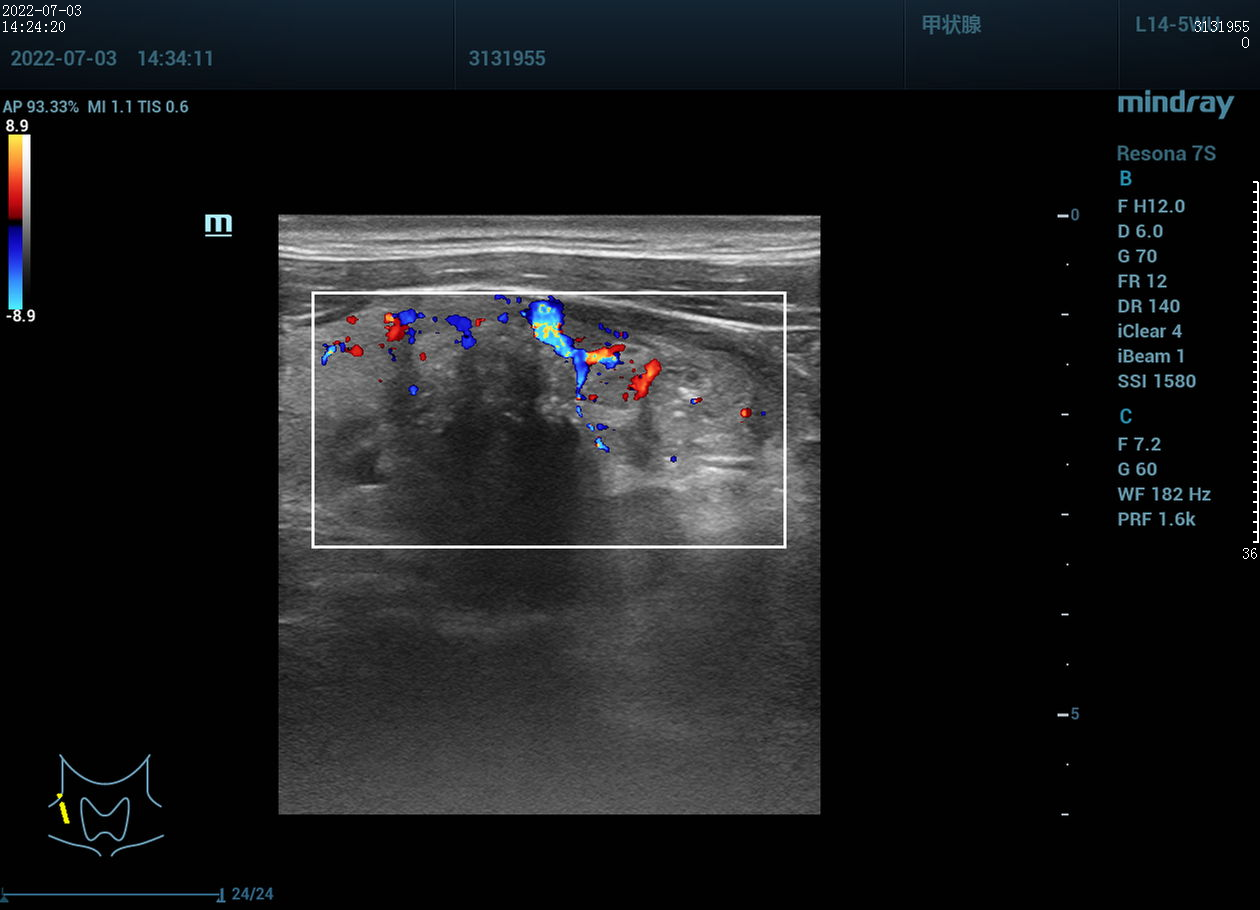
Thyroid and neck sonography.
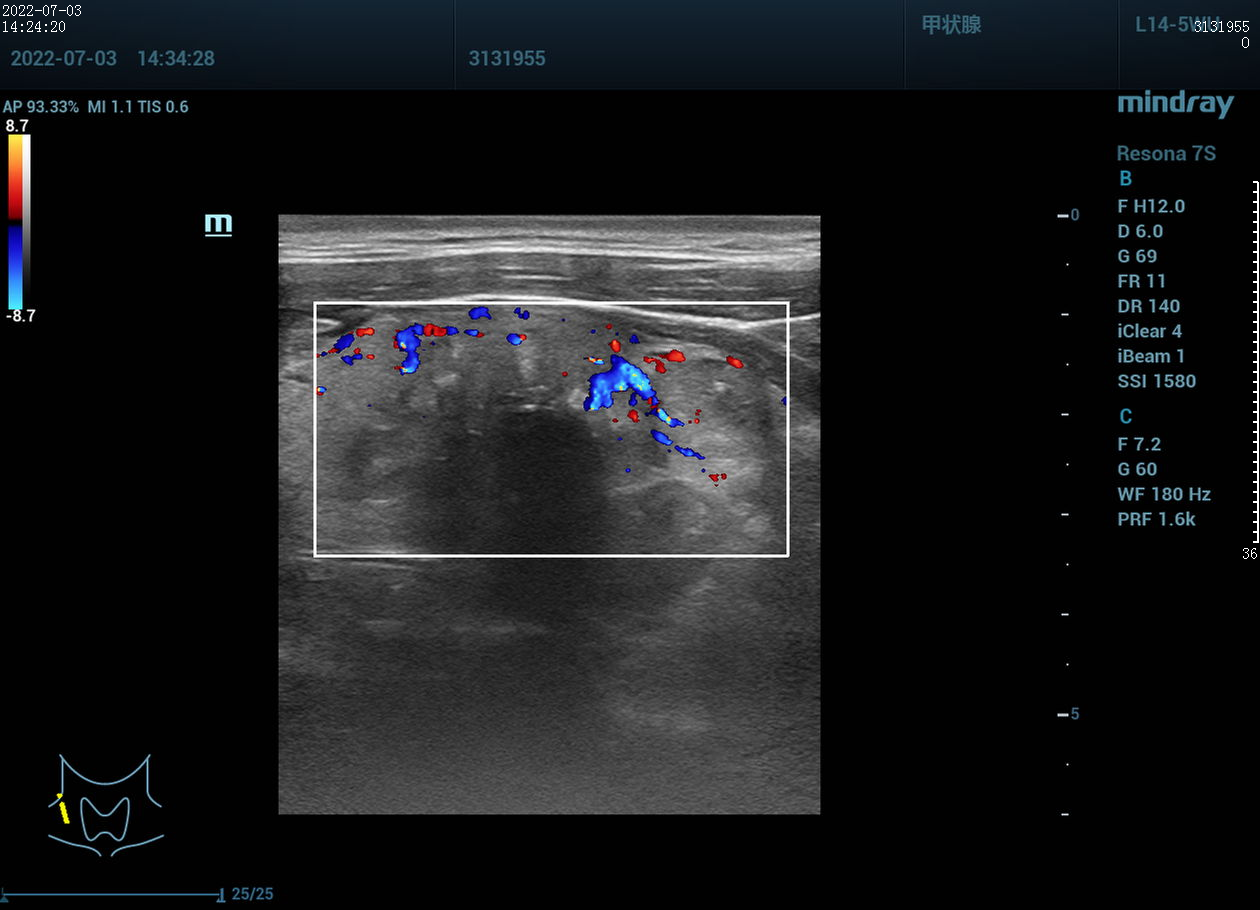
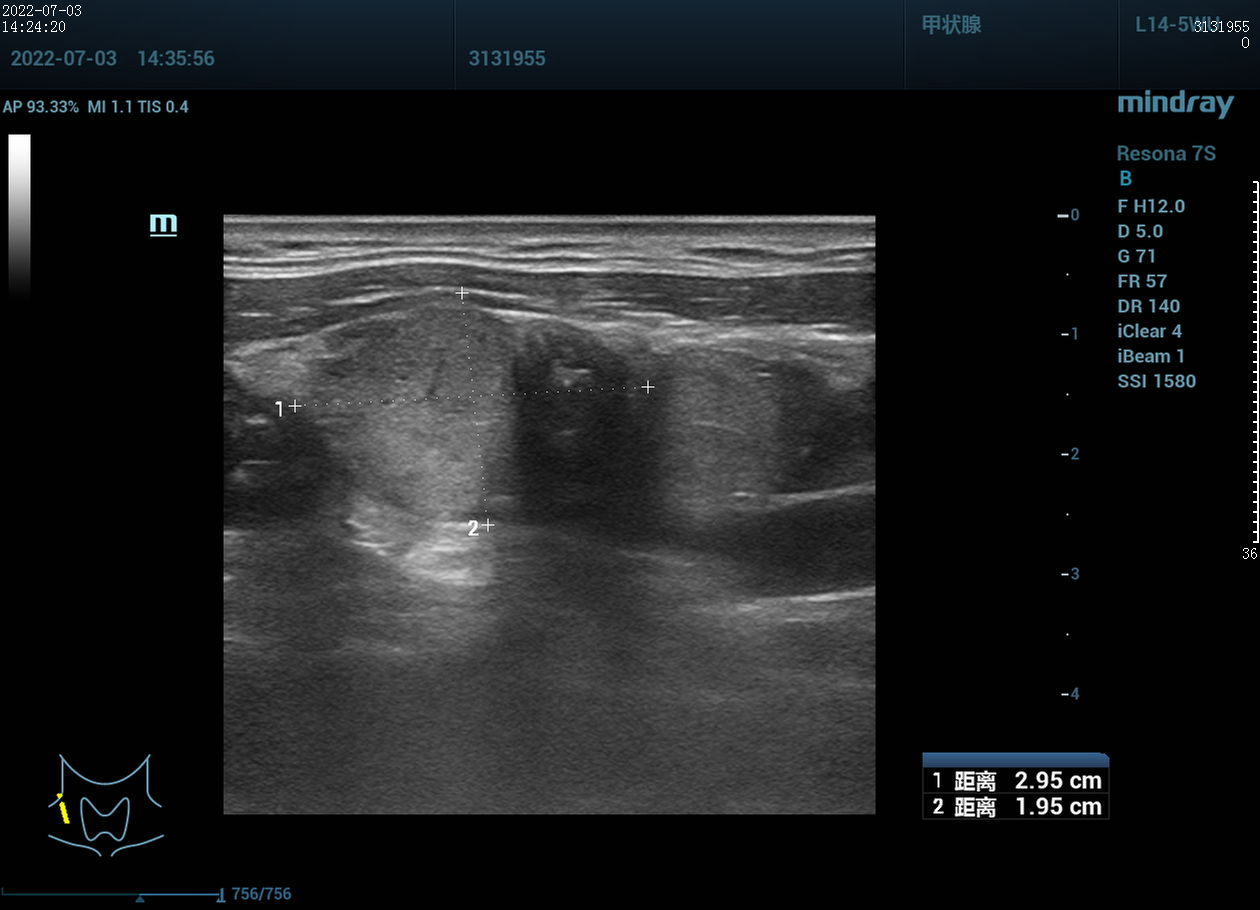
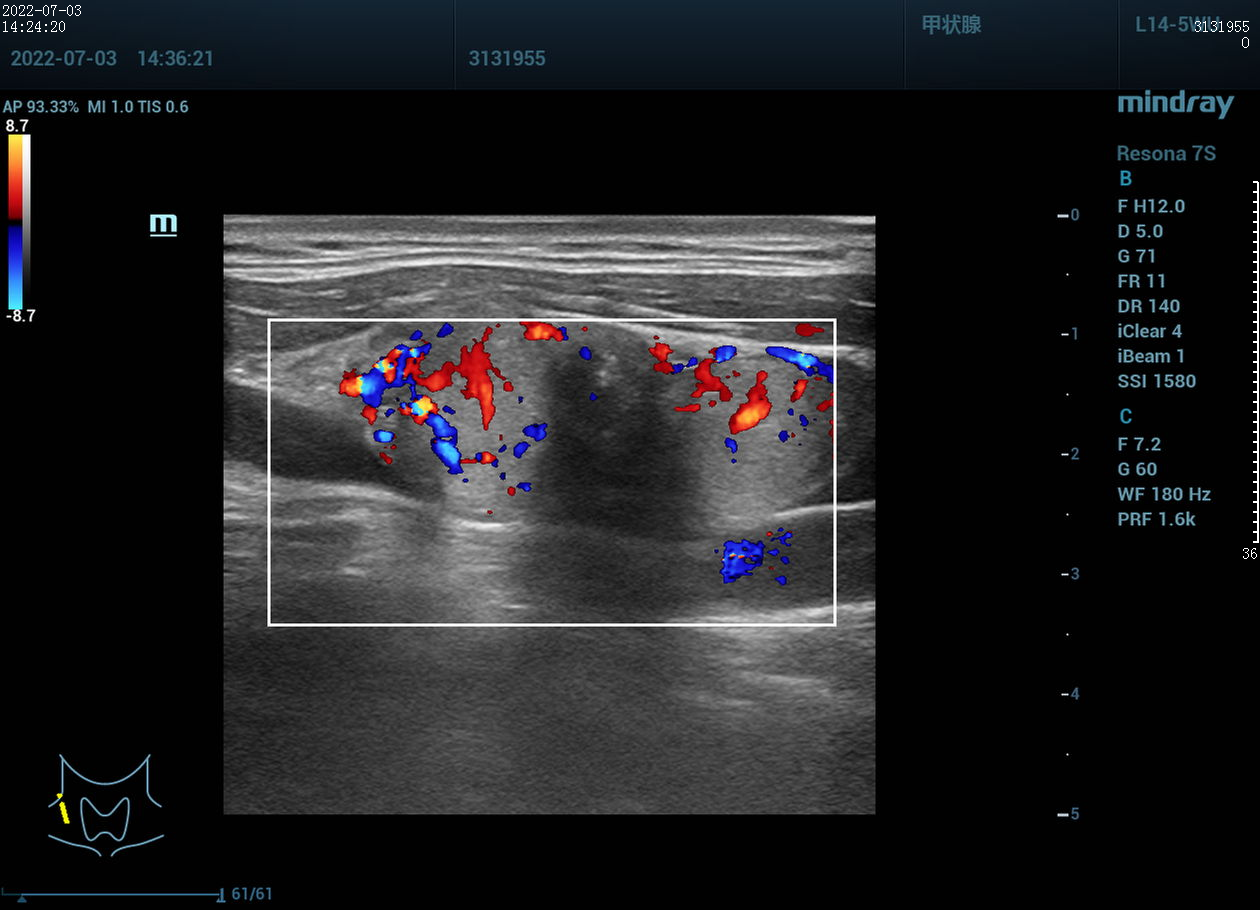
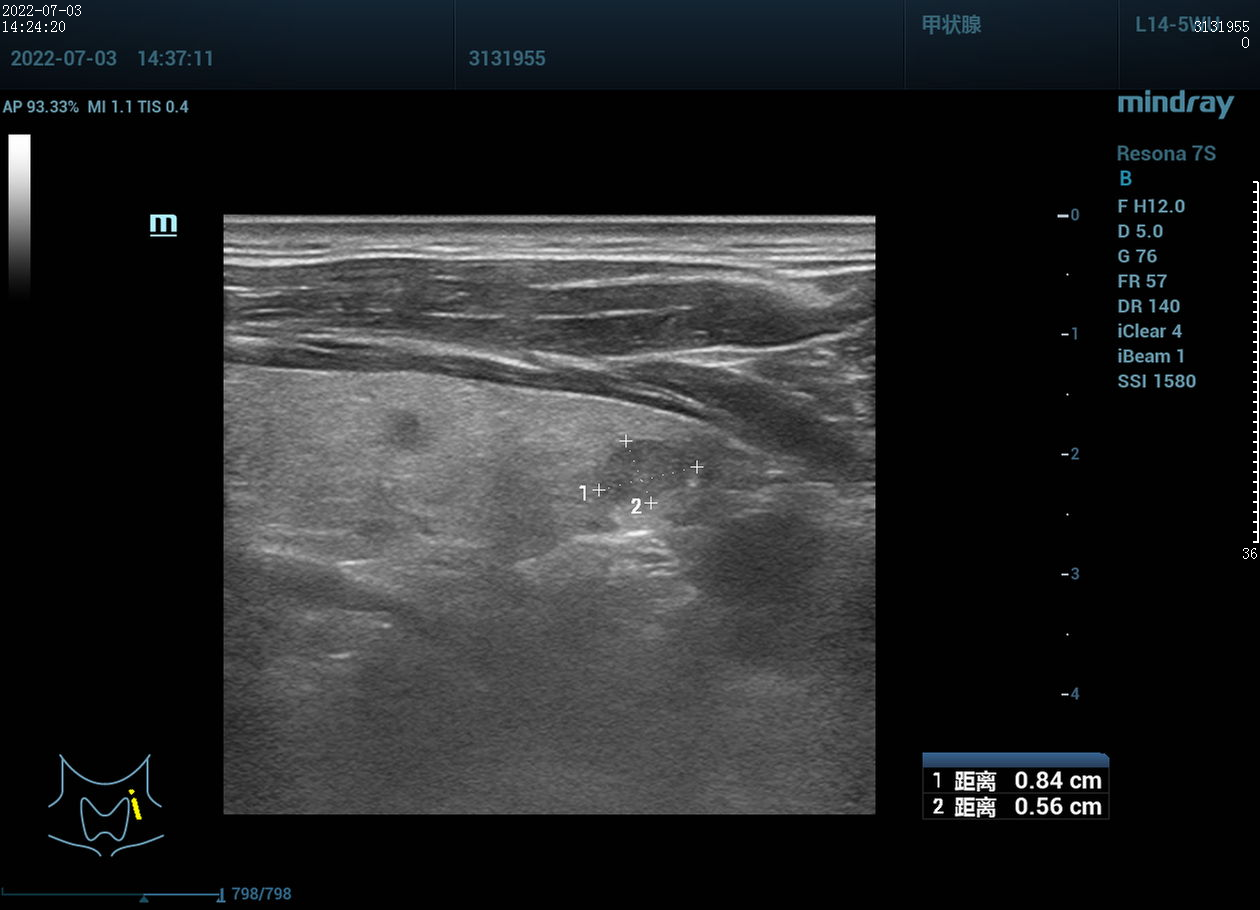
Grey-scale: images 3 and 5. Colour Doppler: images 1, 2 and 4. Calipers on images 3 and 5.
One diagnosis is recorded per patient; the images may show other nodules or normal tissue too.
Pathology after thyroid surgery: malignant.